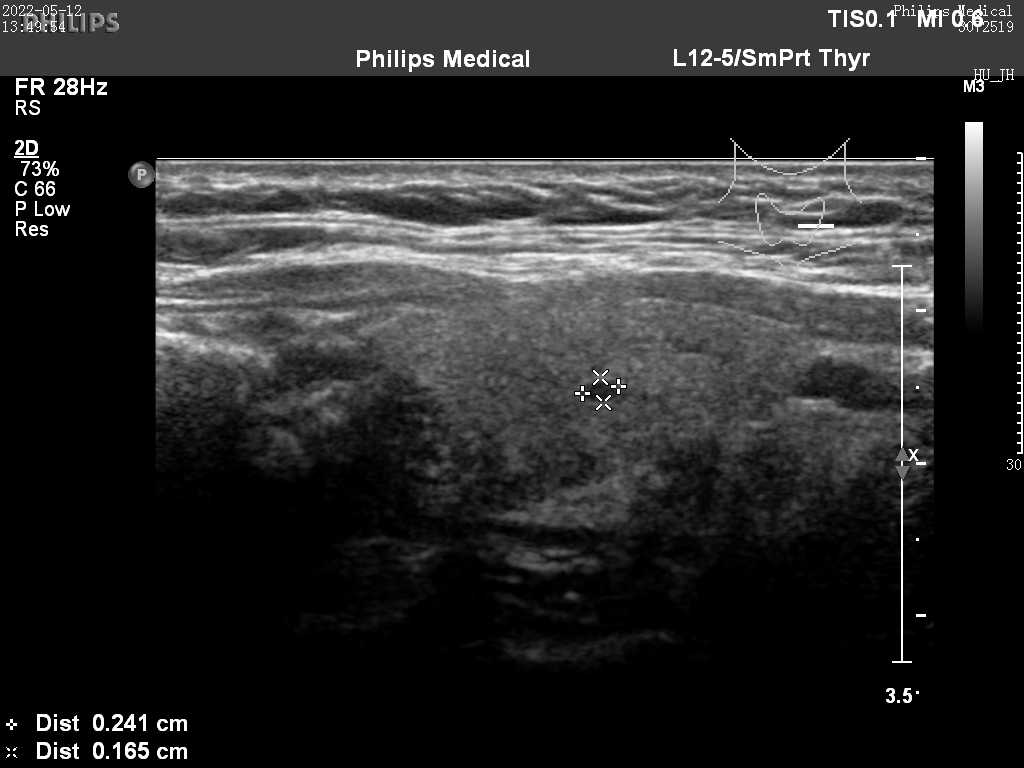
Ultrasound of the thyroid gland.
Image 1: B-mode, with calipers.
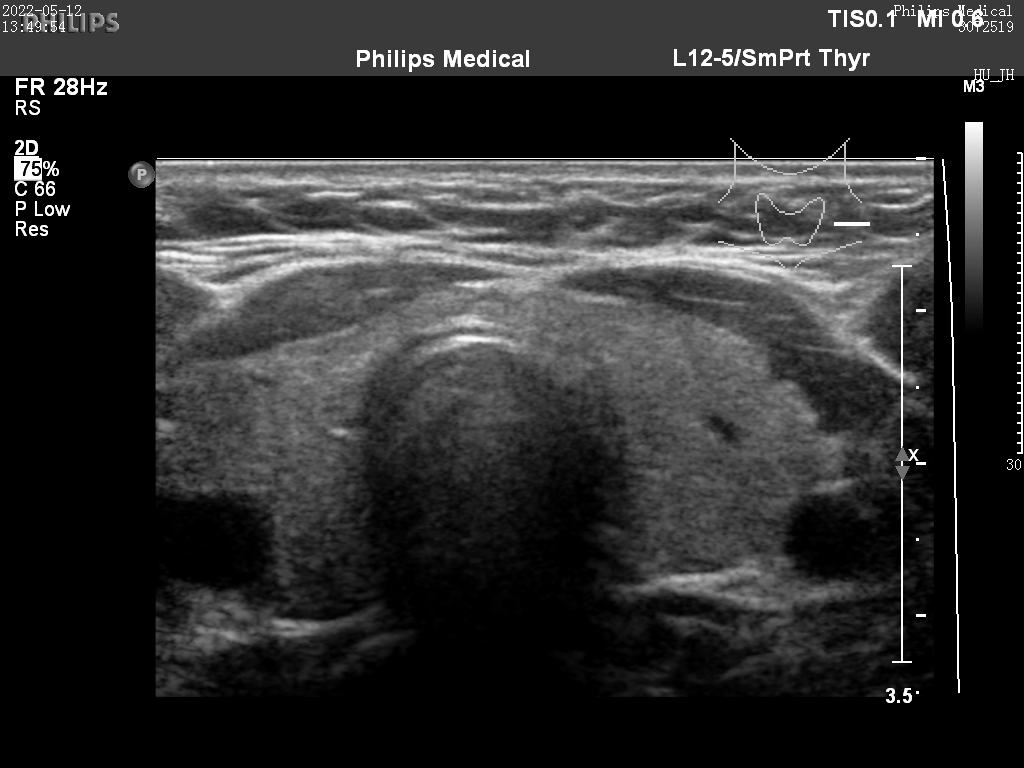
Image 2: B-mode, transverse.
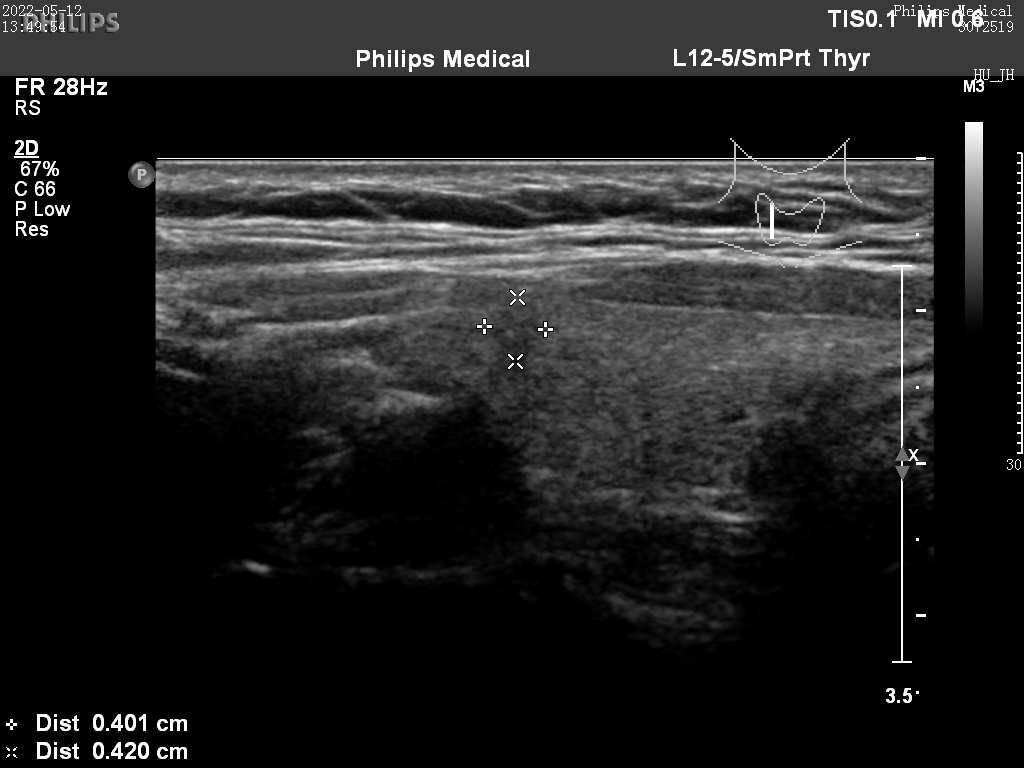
Image 3: B-mode, longitudinal, with calipers.
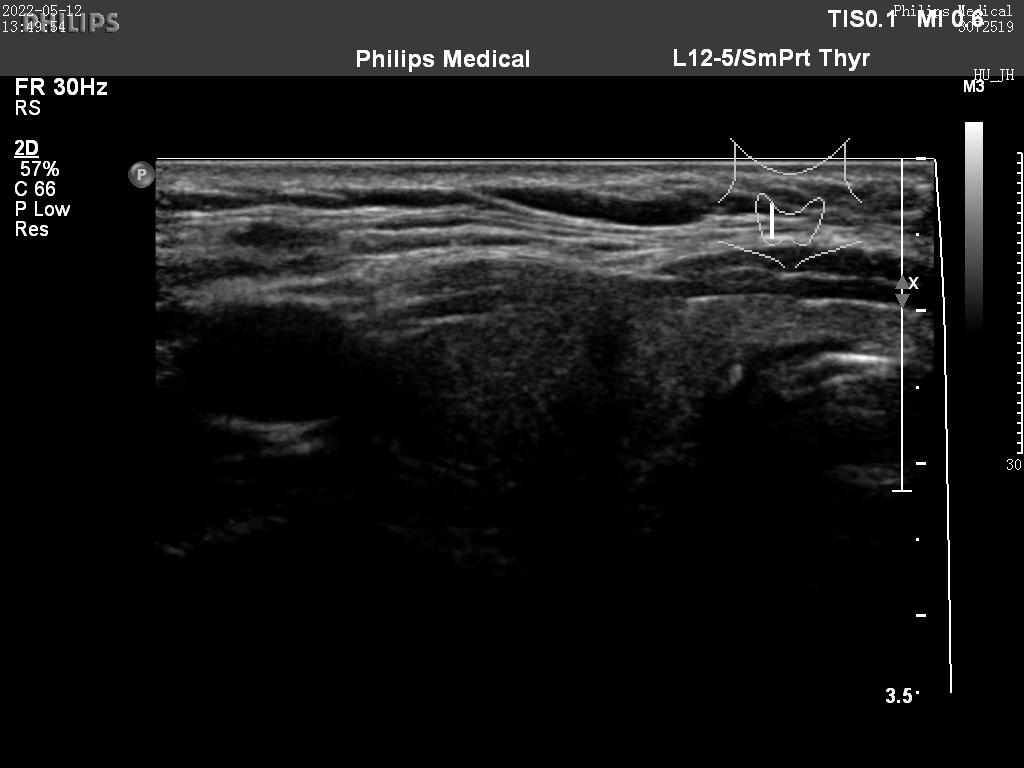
Image 4: B-mode, longitudinal.
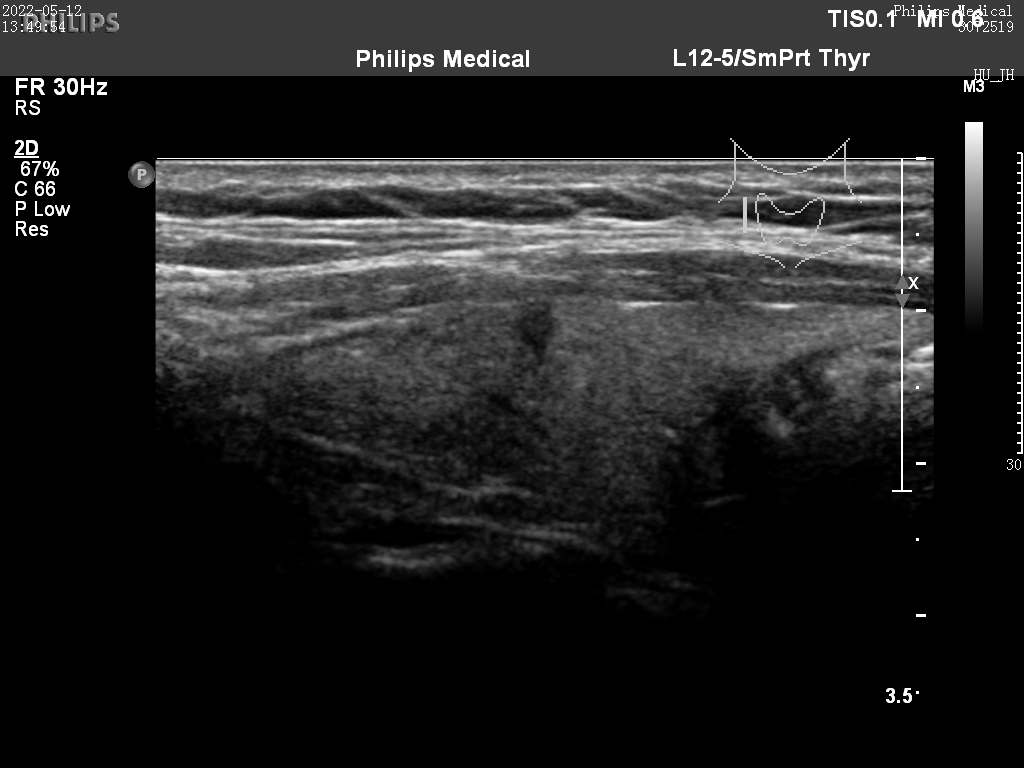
Image 5: B-mode.
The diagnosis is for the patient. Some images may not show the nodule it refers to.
Histology (surgical specimen): malignant.